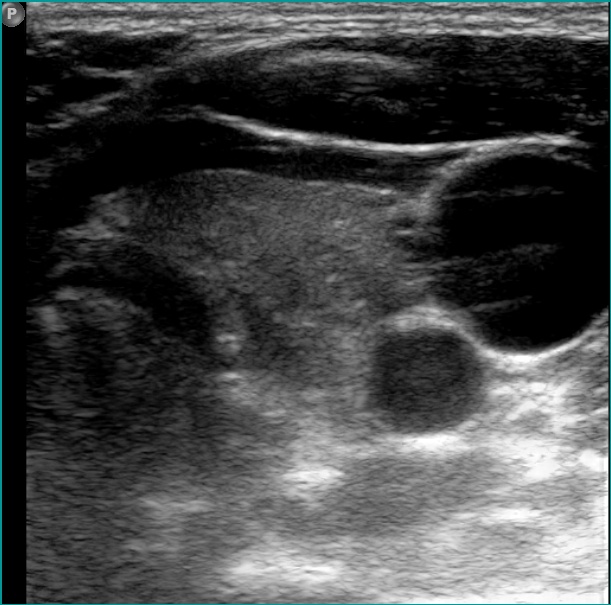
Thyroid and neck sonography.
Image 1: B-mode, transverse.
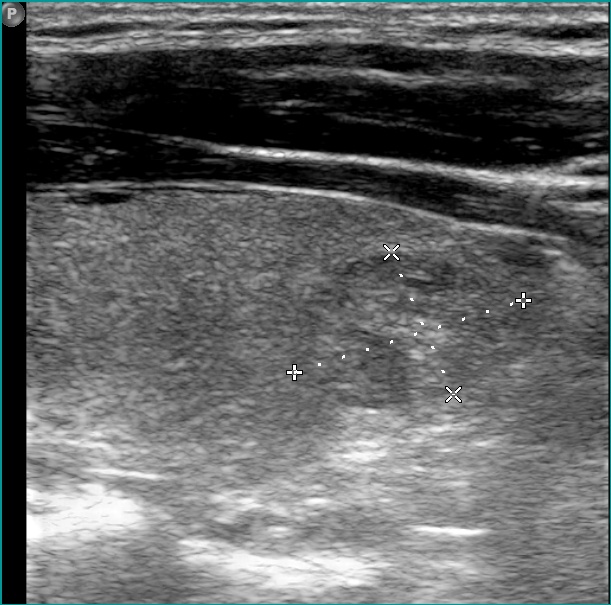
Image 2: B-mode, longitudinal, with calipers.
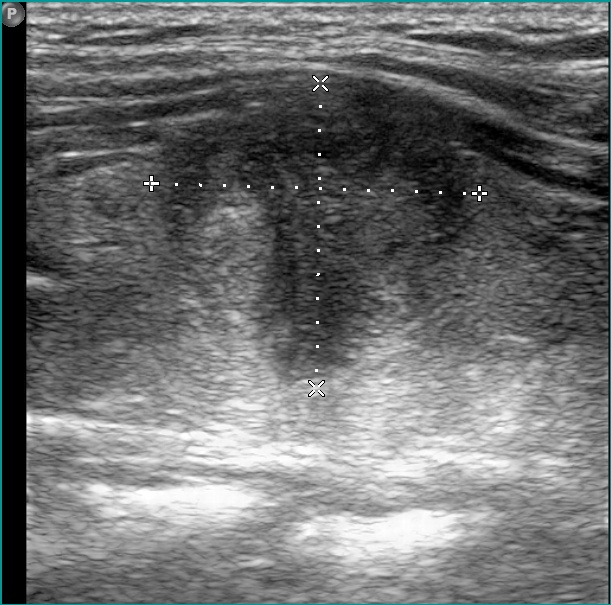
Image 3: B-mode, with calipers.
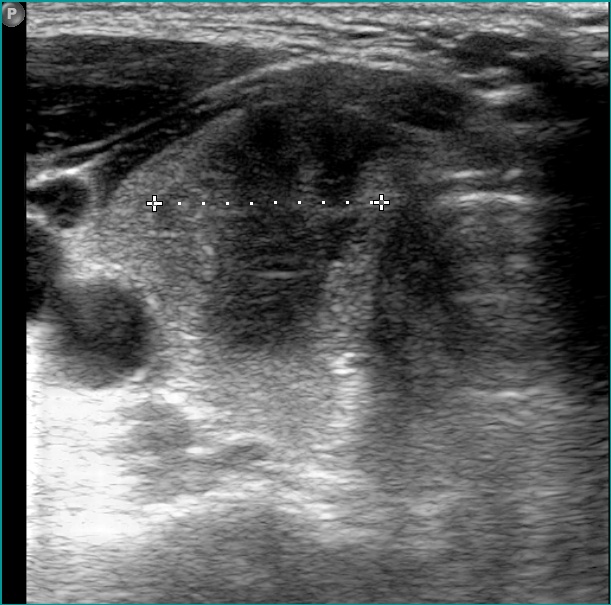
Image 4: B-mode, transverse, with calipers.
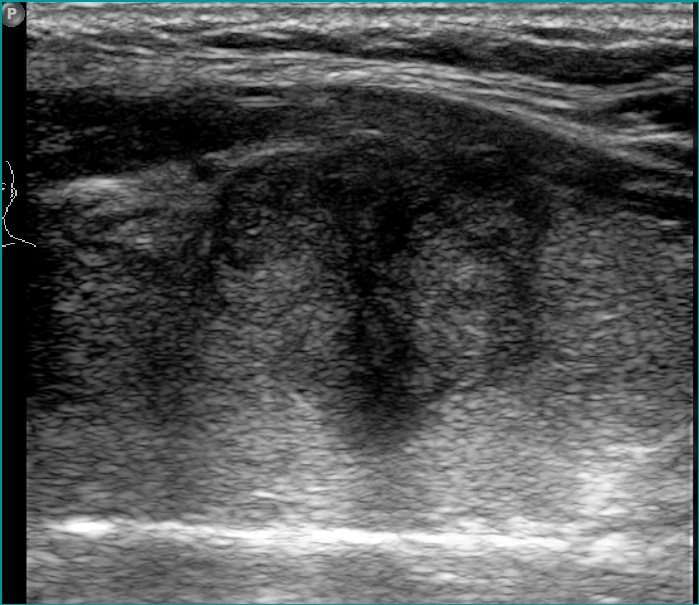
Image 5: B-mode.
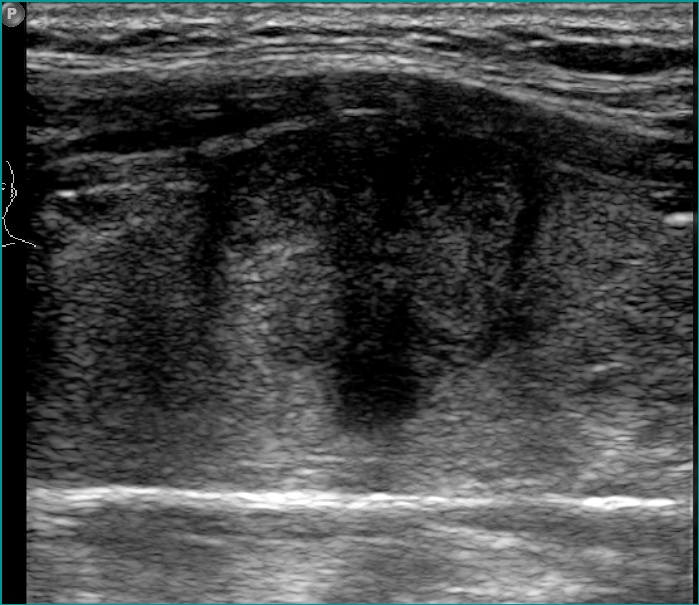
Image 6: B-mode.
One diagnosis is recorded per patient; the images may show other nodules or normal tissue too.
Final histological diagnosis after thyroidectomy: malignant.